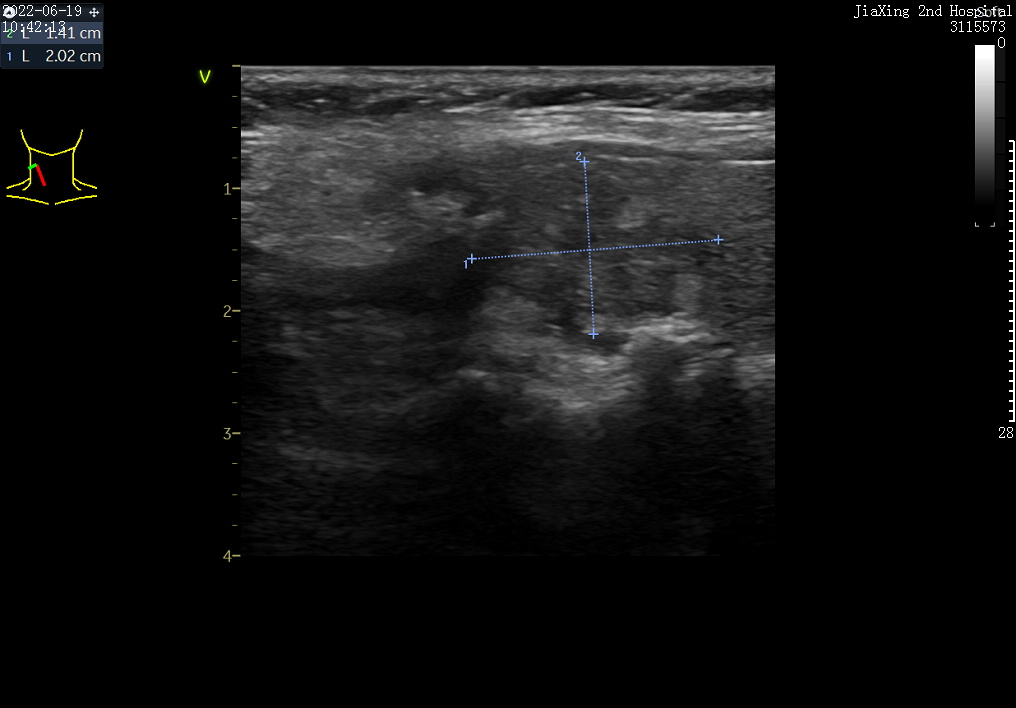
Thyroid and neck sonography.
Image 1: Grey-scale, with calipers.
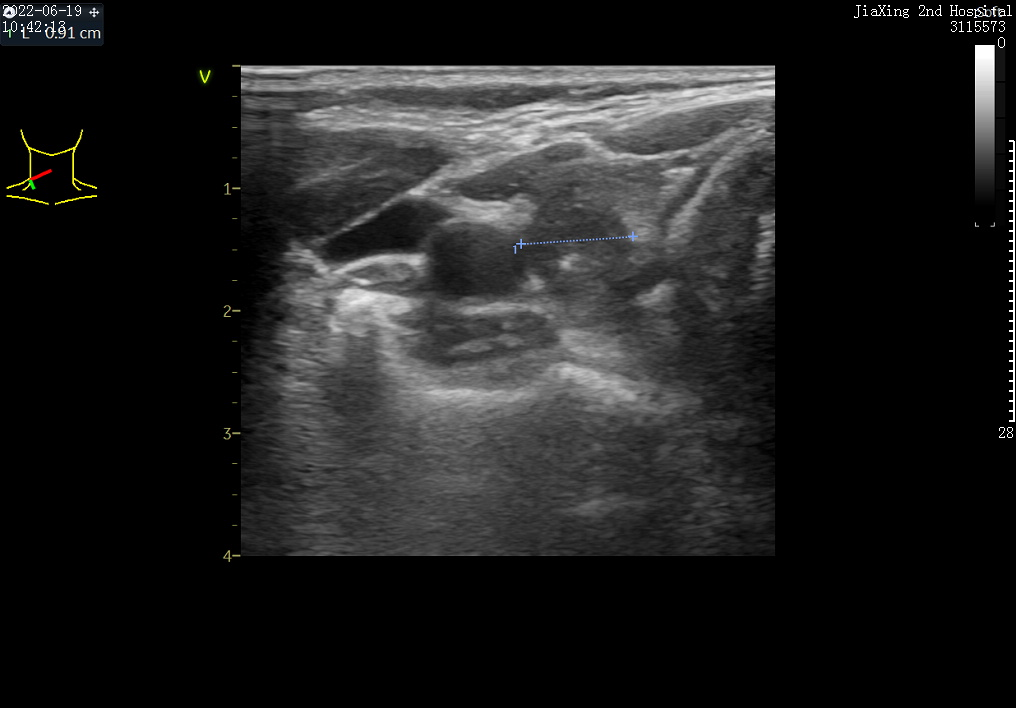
Image 2: Grey-scale, with calipers.
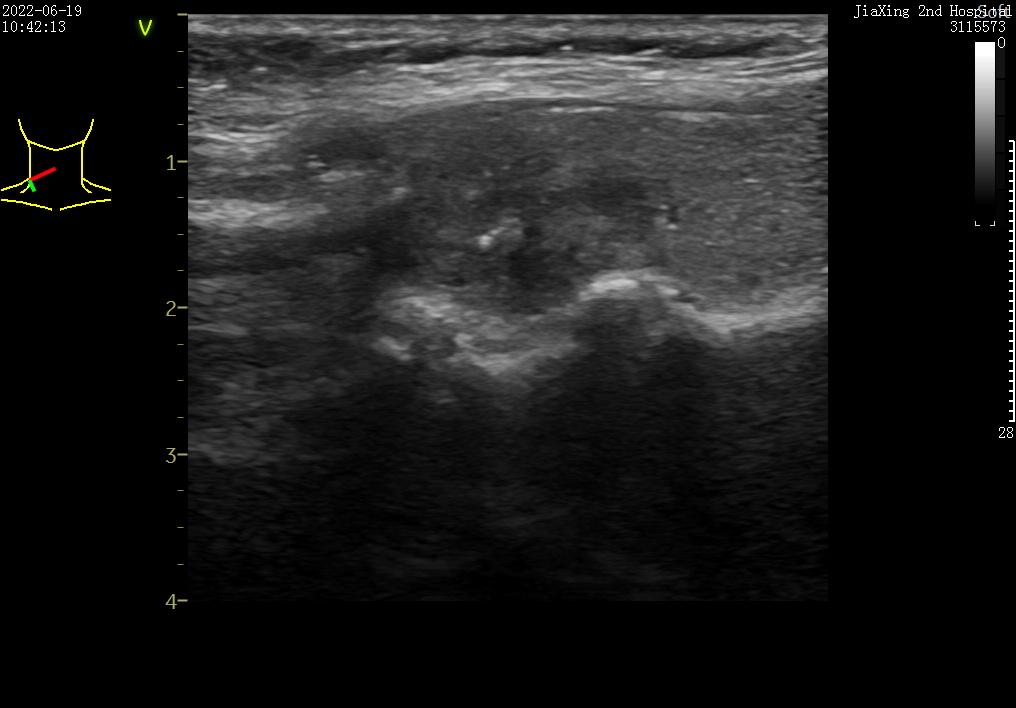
Image 3: Grey-scale.
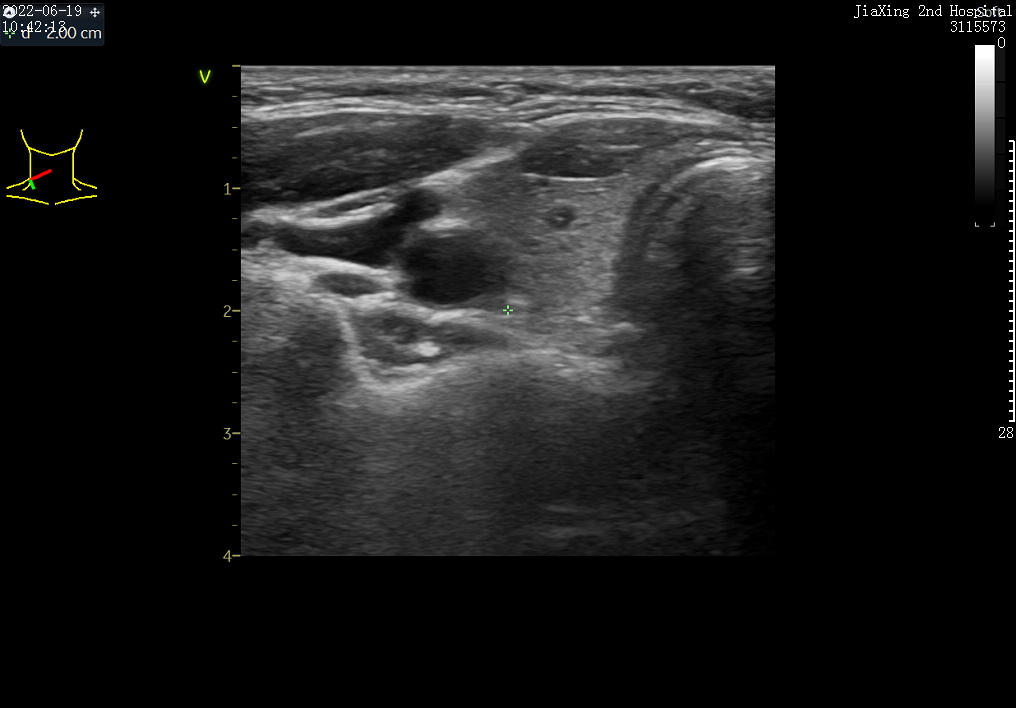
Image 4: Grey-scale, with calipers.
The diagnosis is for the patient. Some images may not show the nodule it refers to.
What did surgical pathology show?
Malignant.